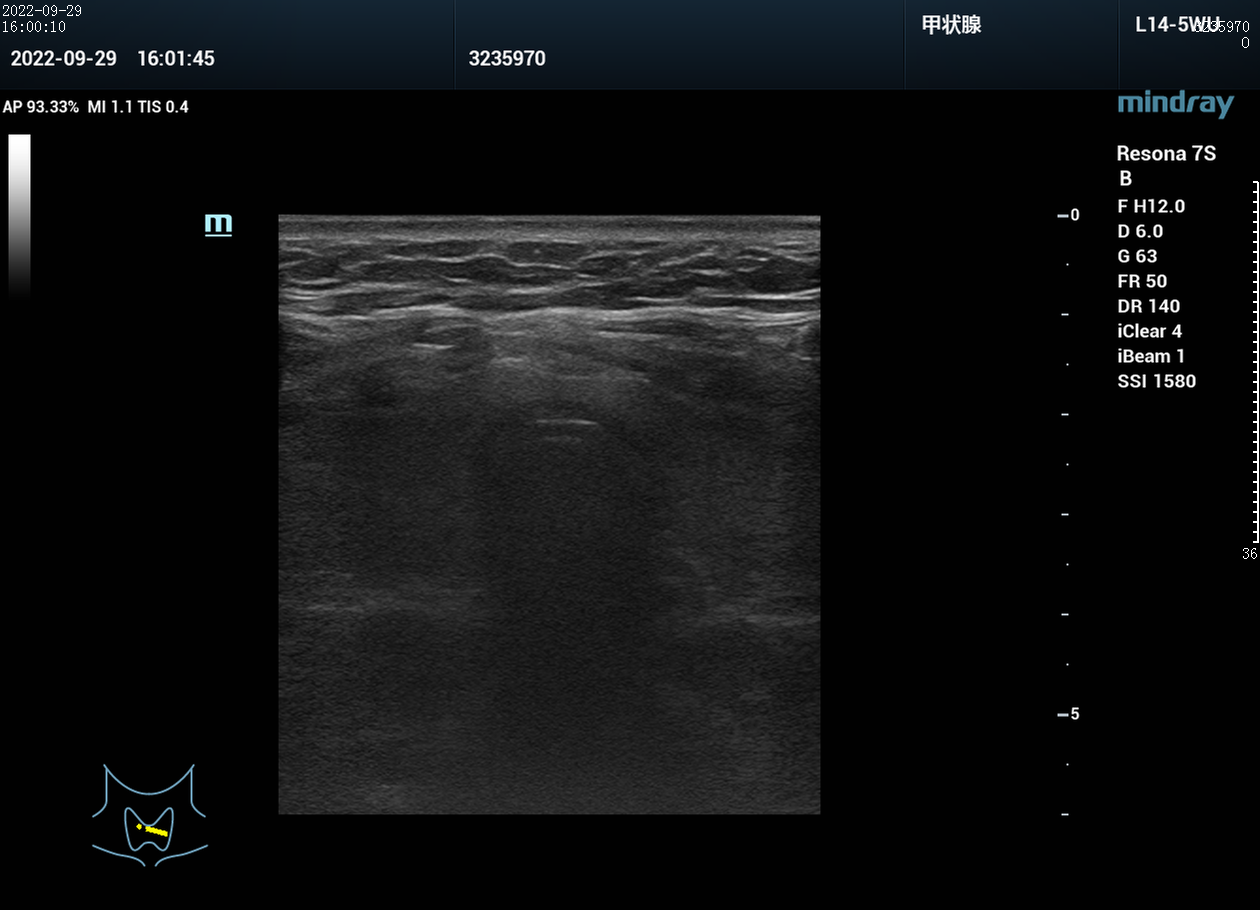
Thyroid ultrasound examination, with neck views.
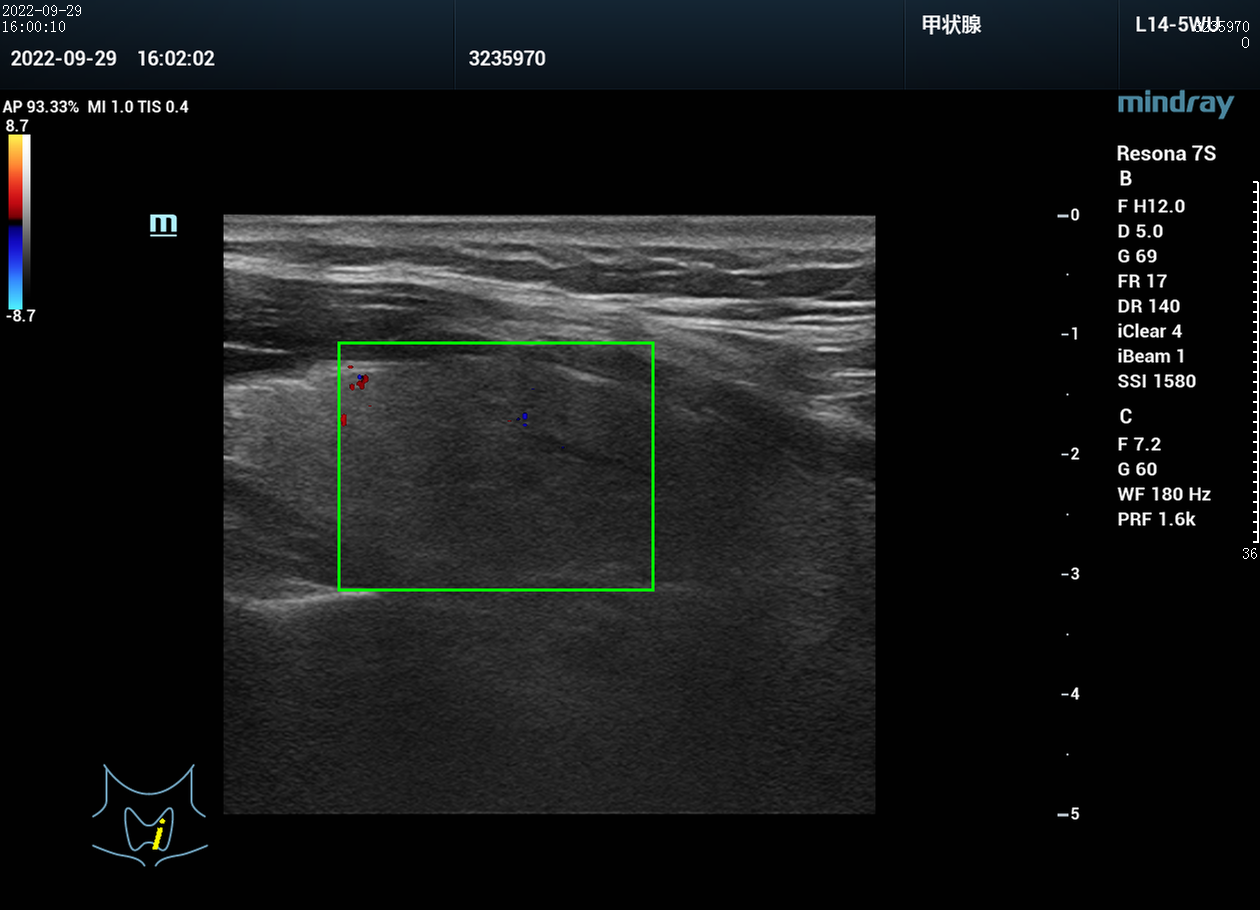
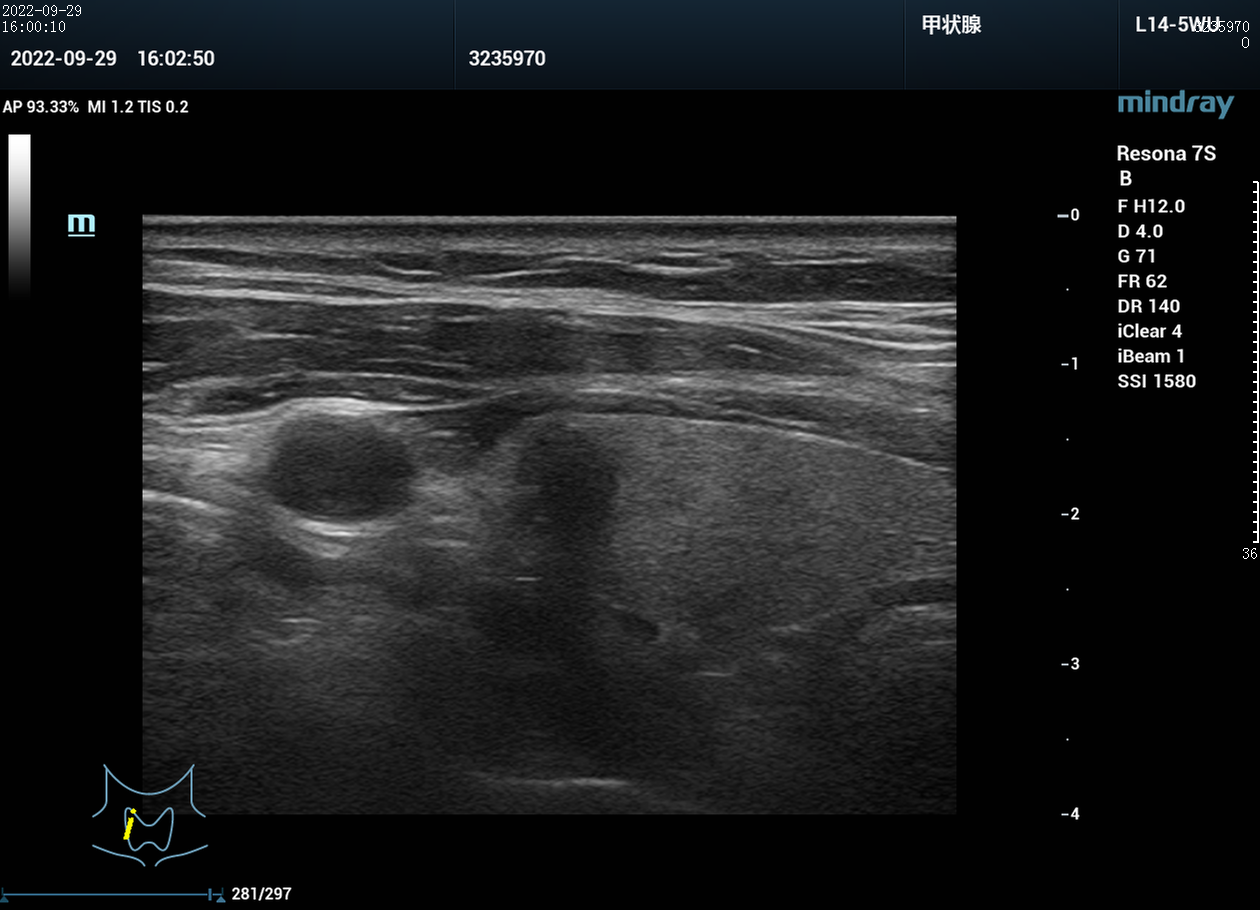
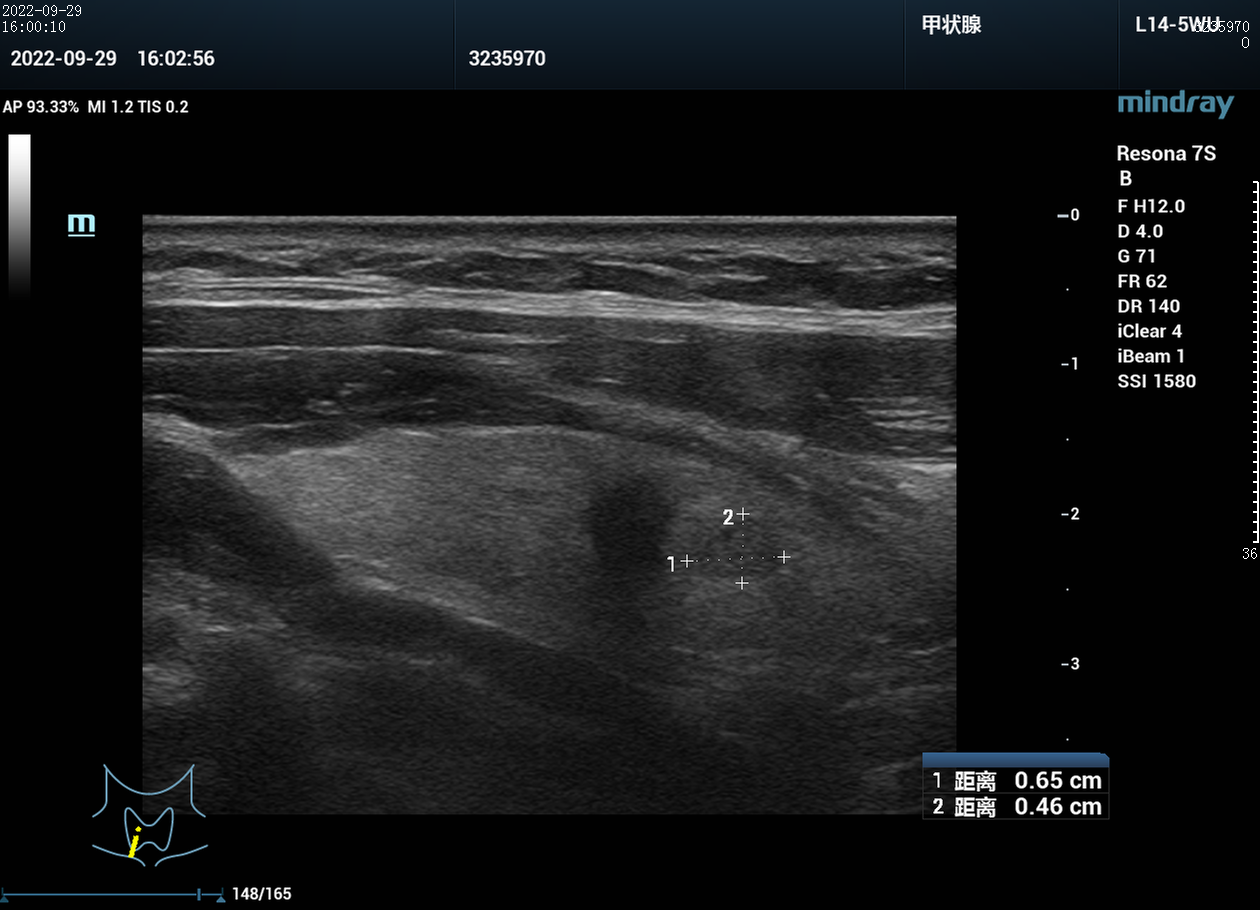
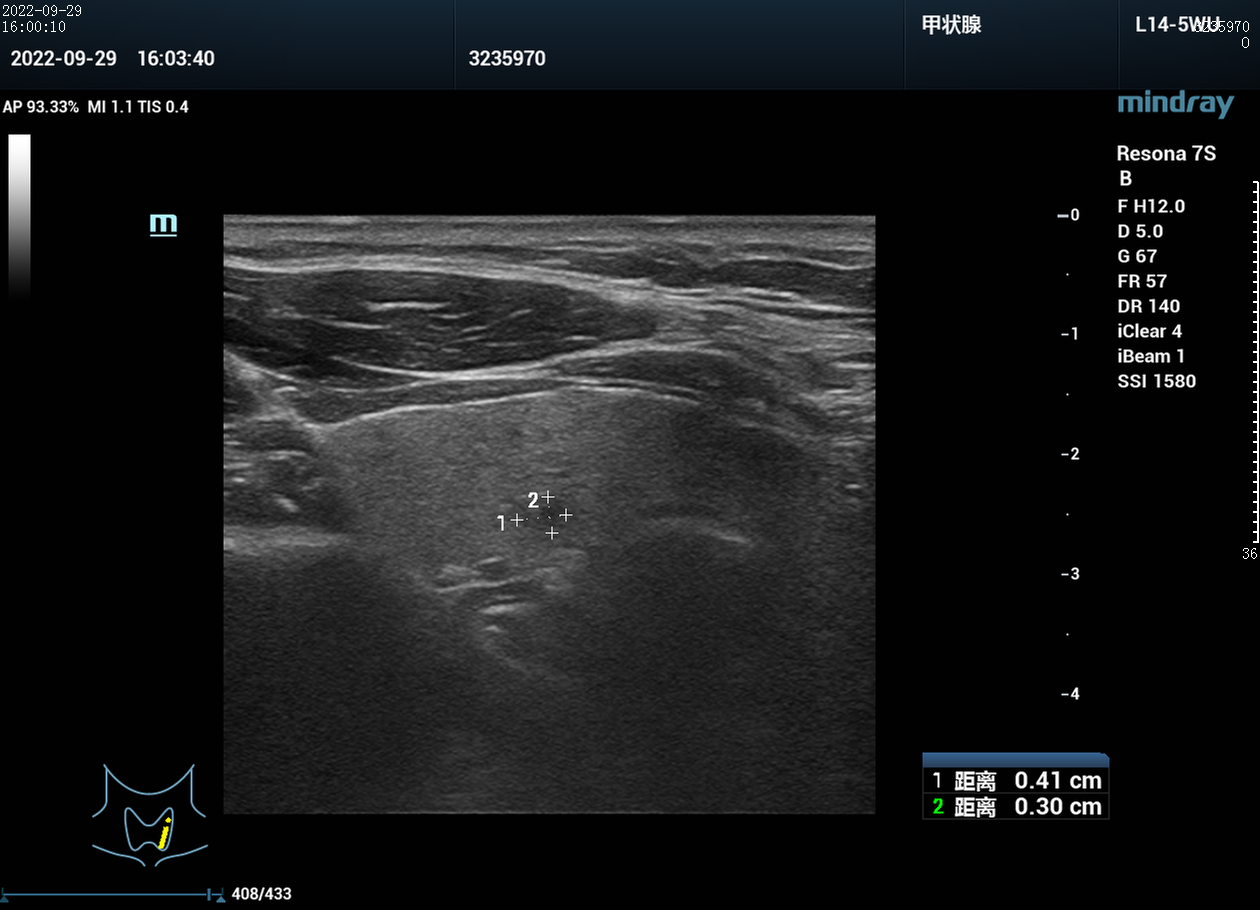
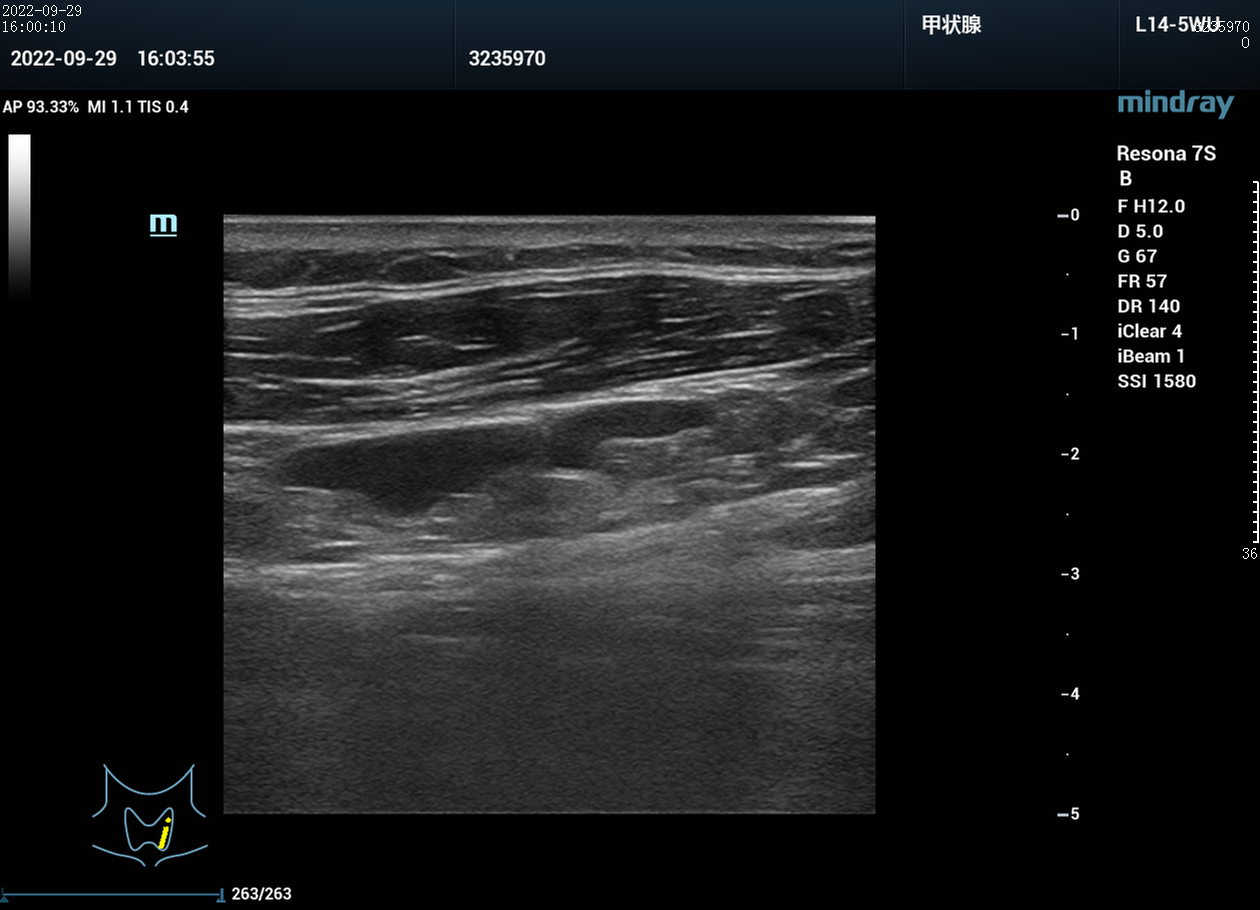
Grey-scale: images 1, 3, 4, 5 and 6. Colour flow Doppler: image 2. Longitudinal: images 4 and 5. Calipers are placed on images 4 and 5.
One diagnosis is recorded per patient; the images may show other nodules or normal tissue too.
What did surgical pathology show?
Malignant.